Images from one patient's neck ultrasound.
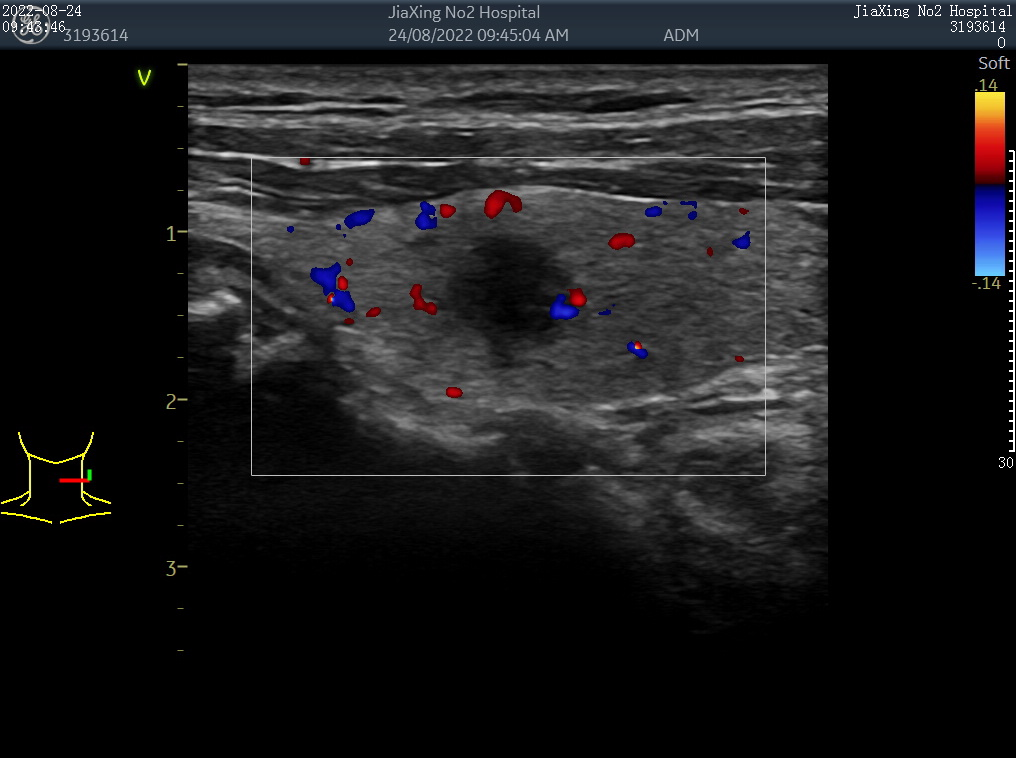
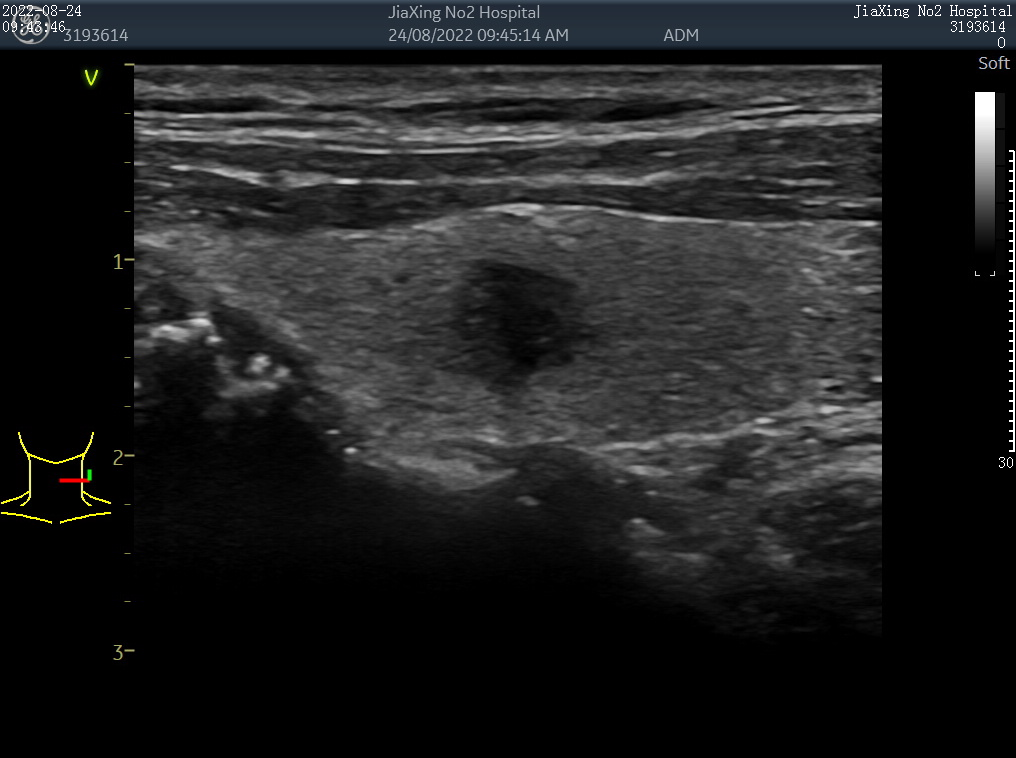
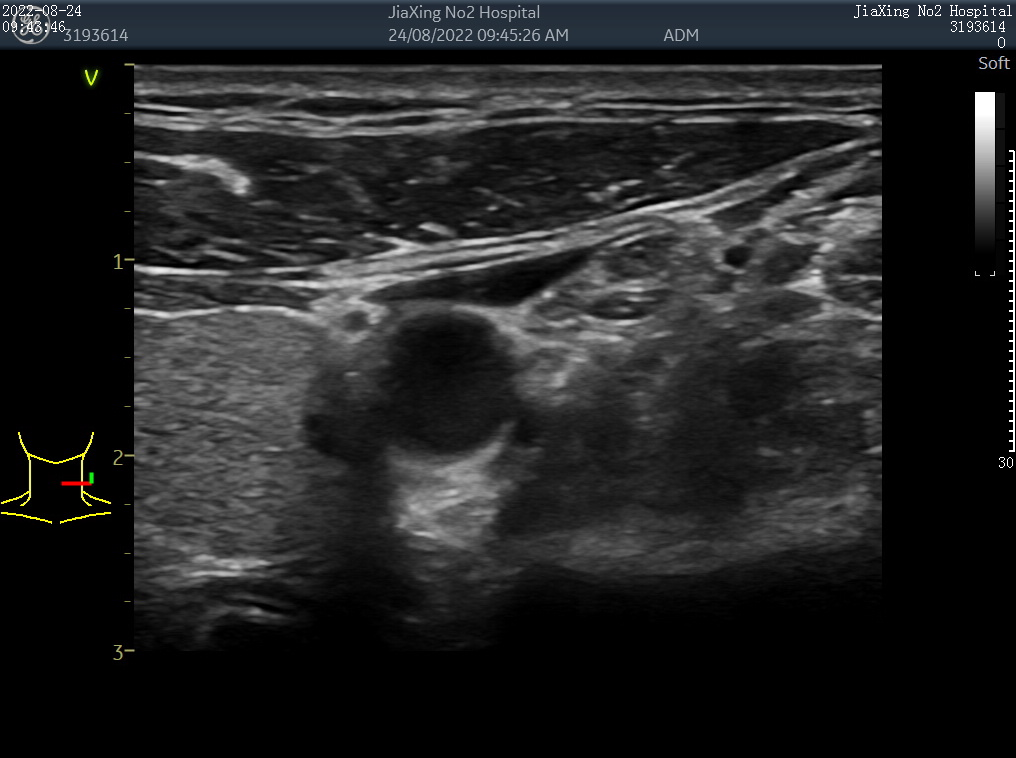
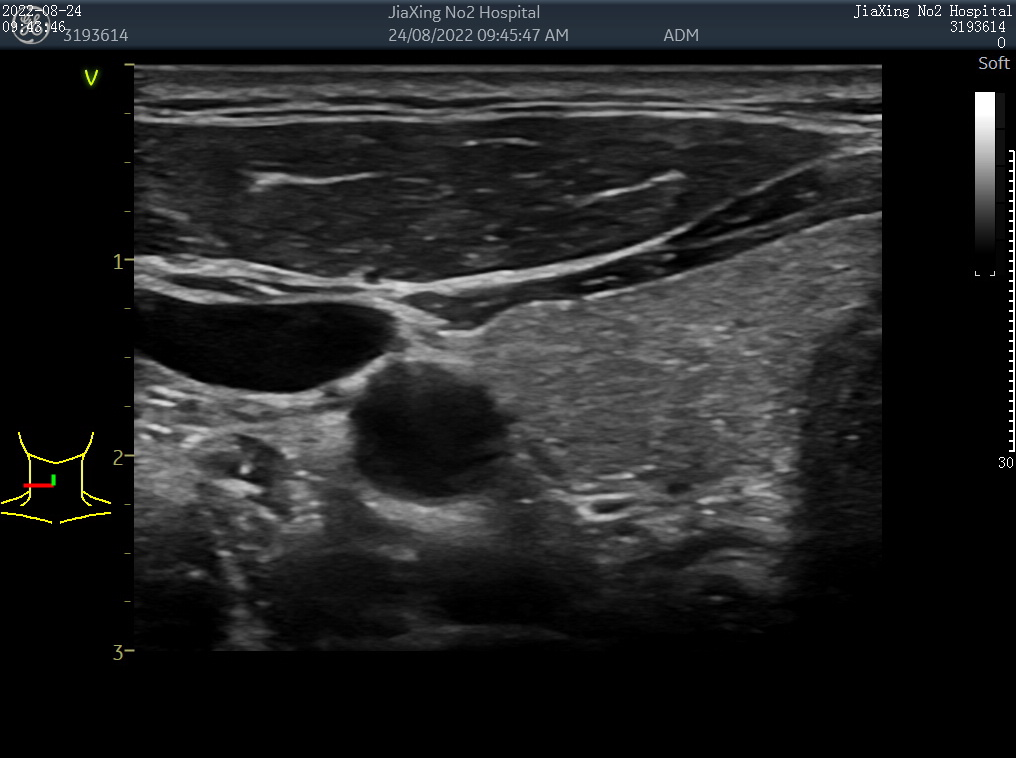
B-mode: images 2, 3 and 4. Colour flow Doppler: image 1. Transverse: images 3 and 4. No calipers are shown.
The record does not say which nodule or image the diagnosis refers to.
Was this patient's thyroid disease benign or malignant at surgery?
The thyroid tissue removed at surgery was benign on histology.